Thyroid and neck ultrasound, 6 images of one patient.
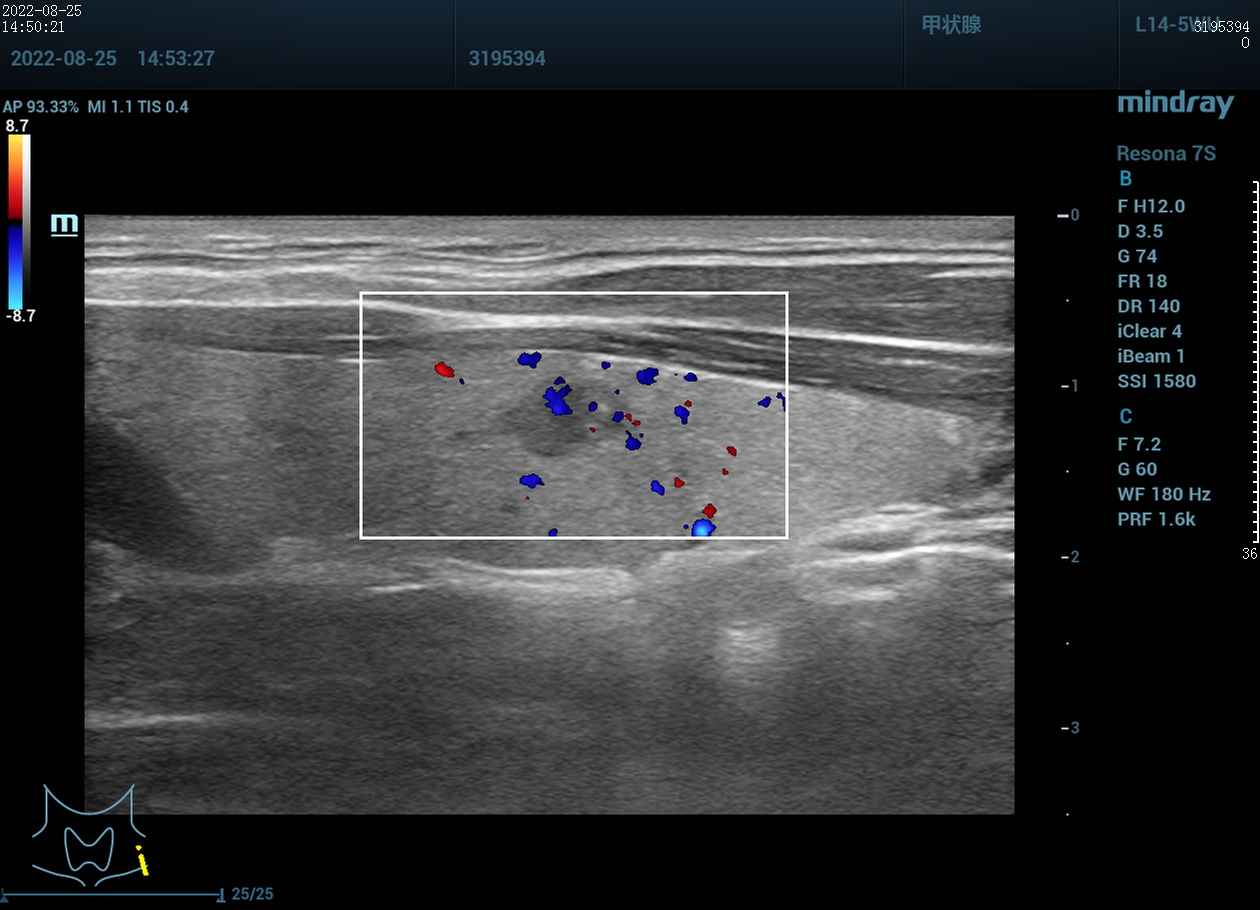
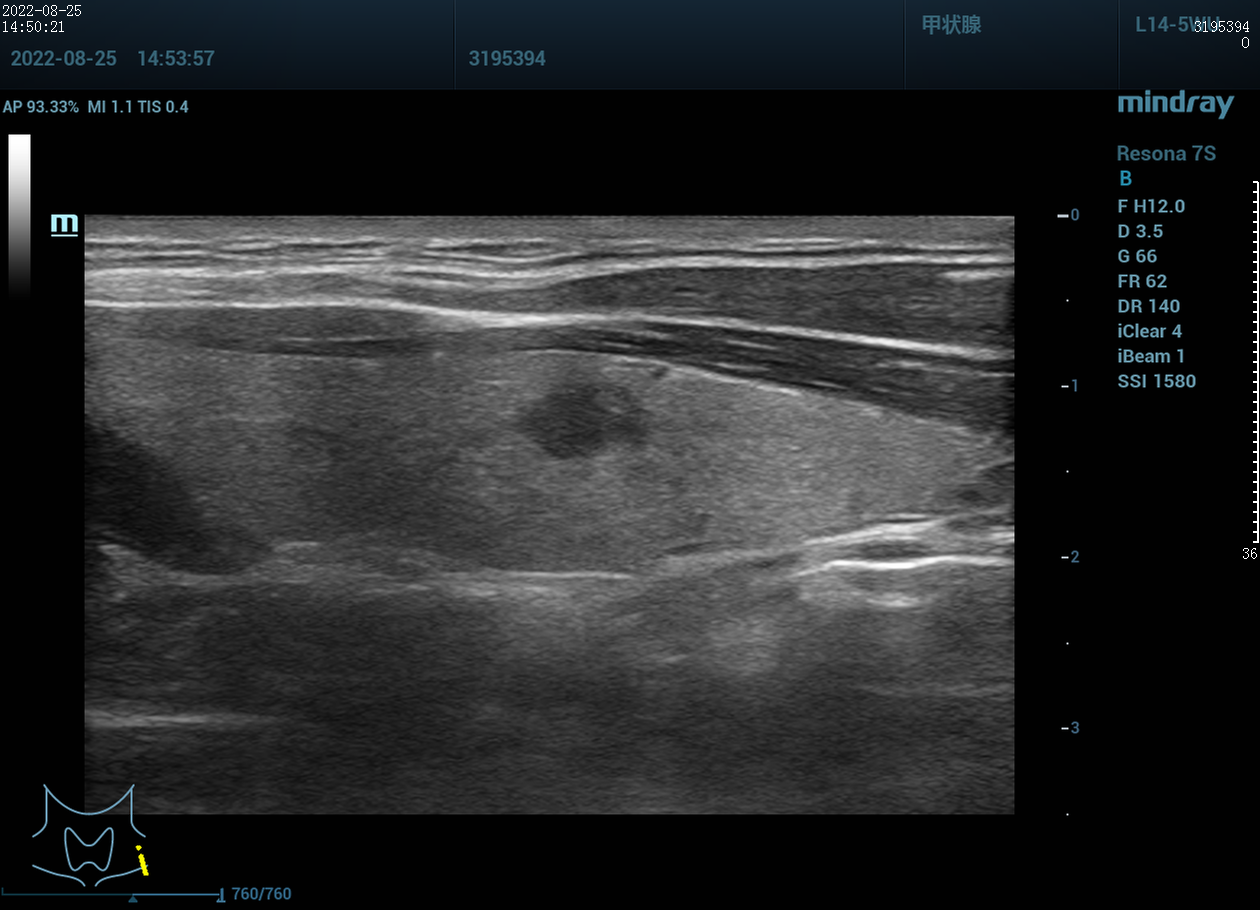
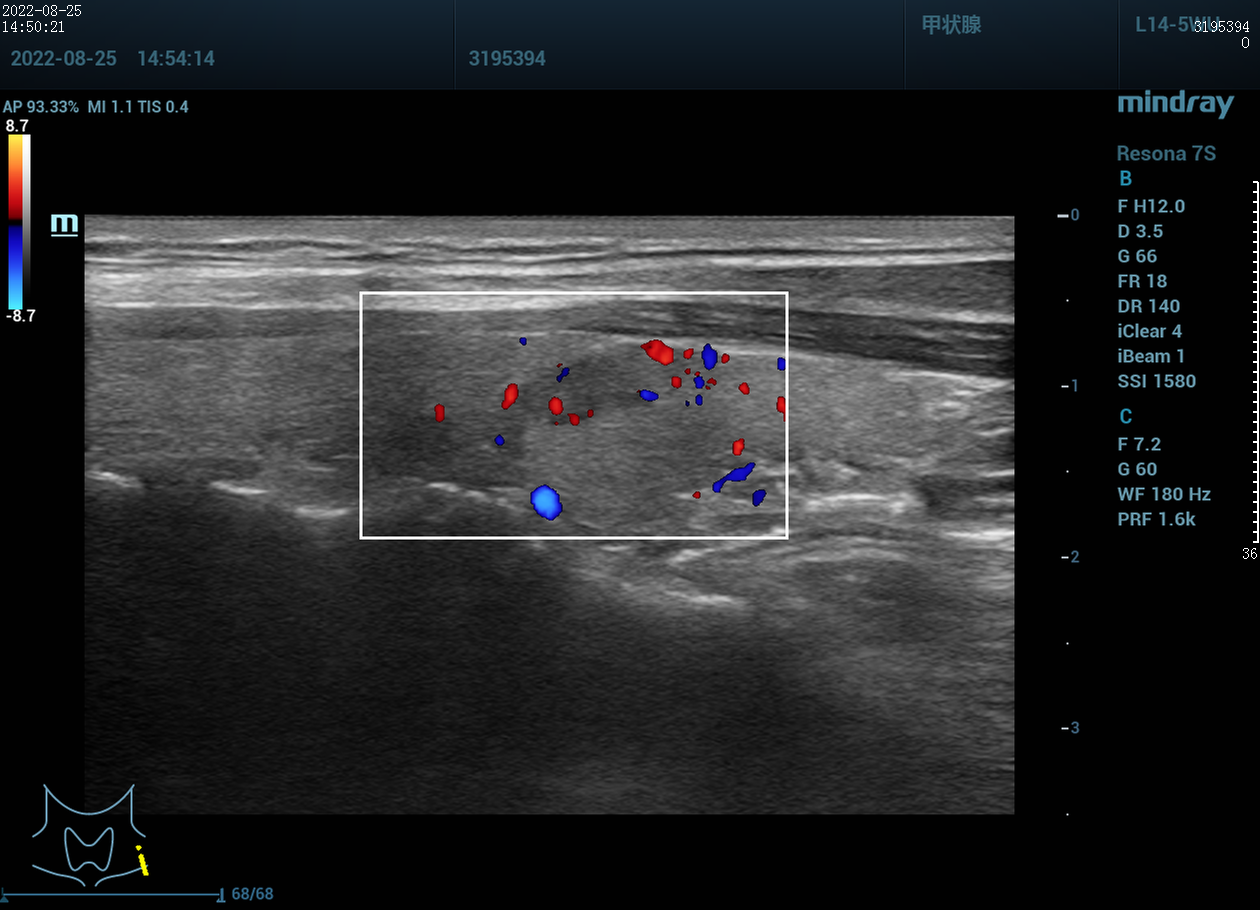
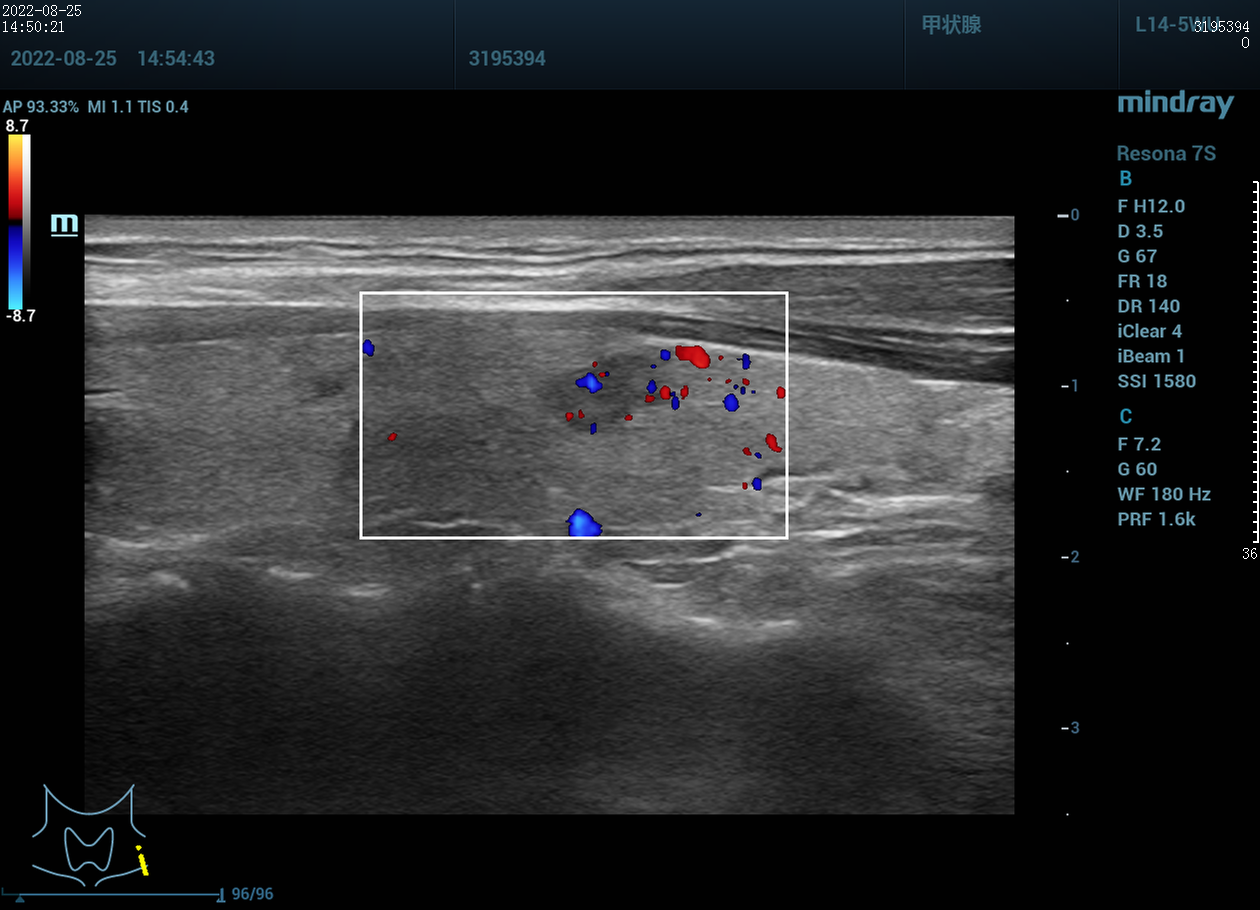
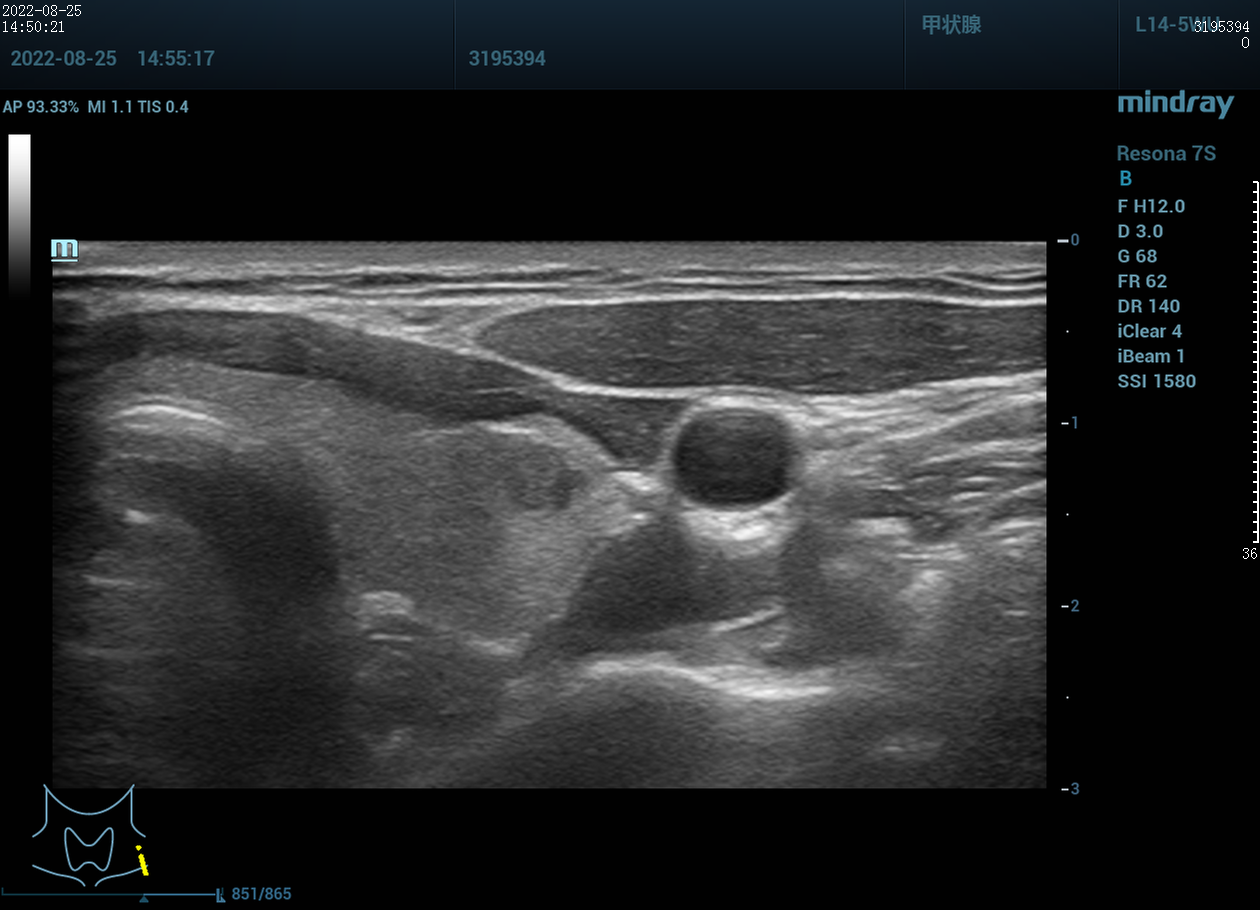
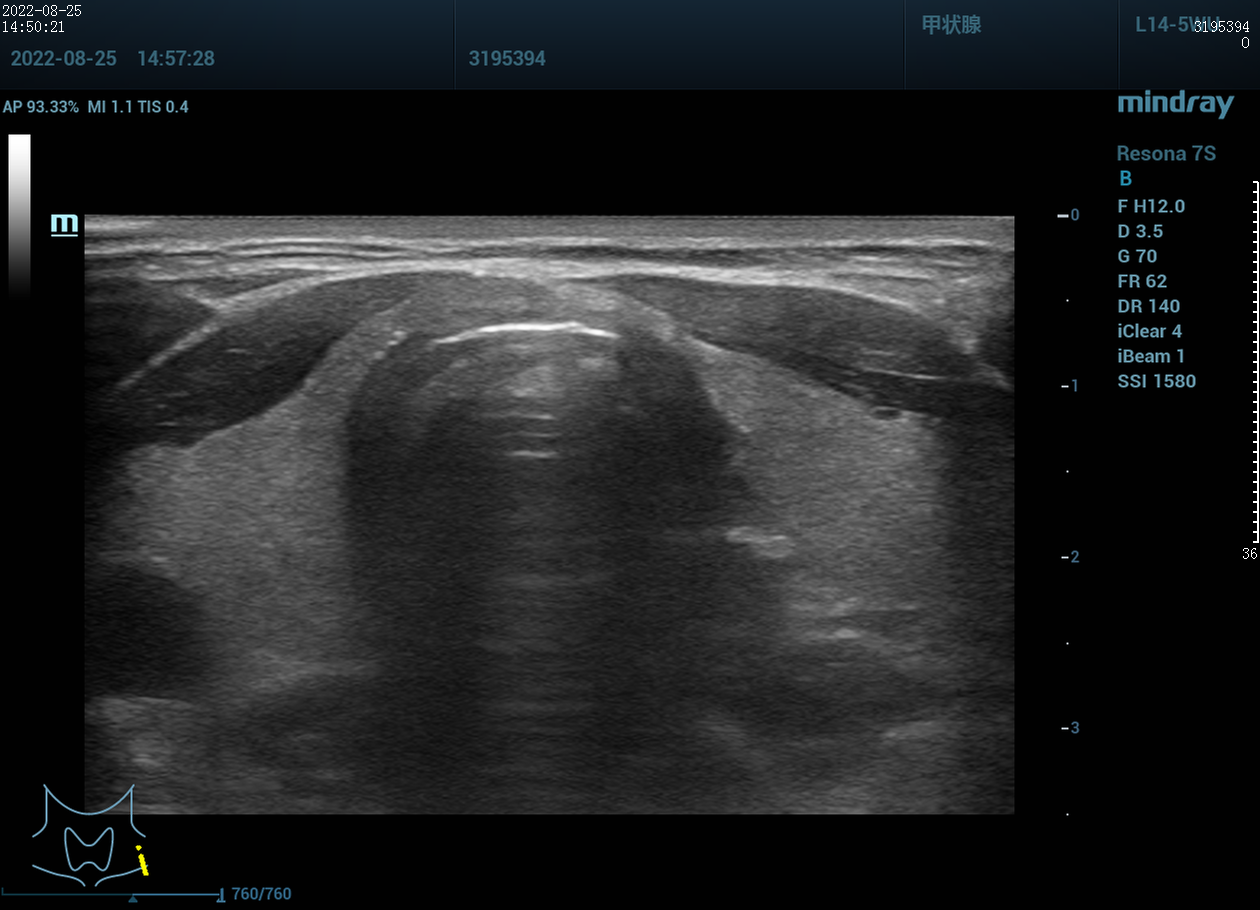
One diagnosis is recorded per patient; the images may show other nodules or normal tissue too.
{"images": [{"image": 1, "mode": "colour Doppler", "plane": "longitudinal", "calipers": false}, {"image": 2, "mode": "B-mode", "plane": "longitudinal", "calipers": false}, {"image": 3, "mode": "colour Doppler", "plane": "longitudinal", "calipers": false}, {"image": 4, "mode": "colour Doppler", "plane": "longitudinal", "calipers": false}, {"image": 5, "mode": "B-mode", "plane": null, "calipers": false}, {"image": 6, "mode": "B-mode", "plane": "transverse", "calipers": false}], "surgical_pathology": "malignant"}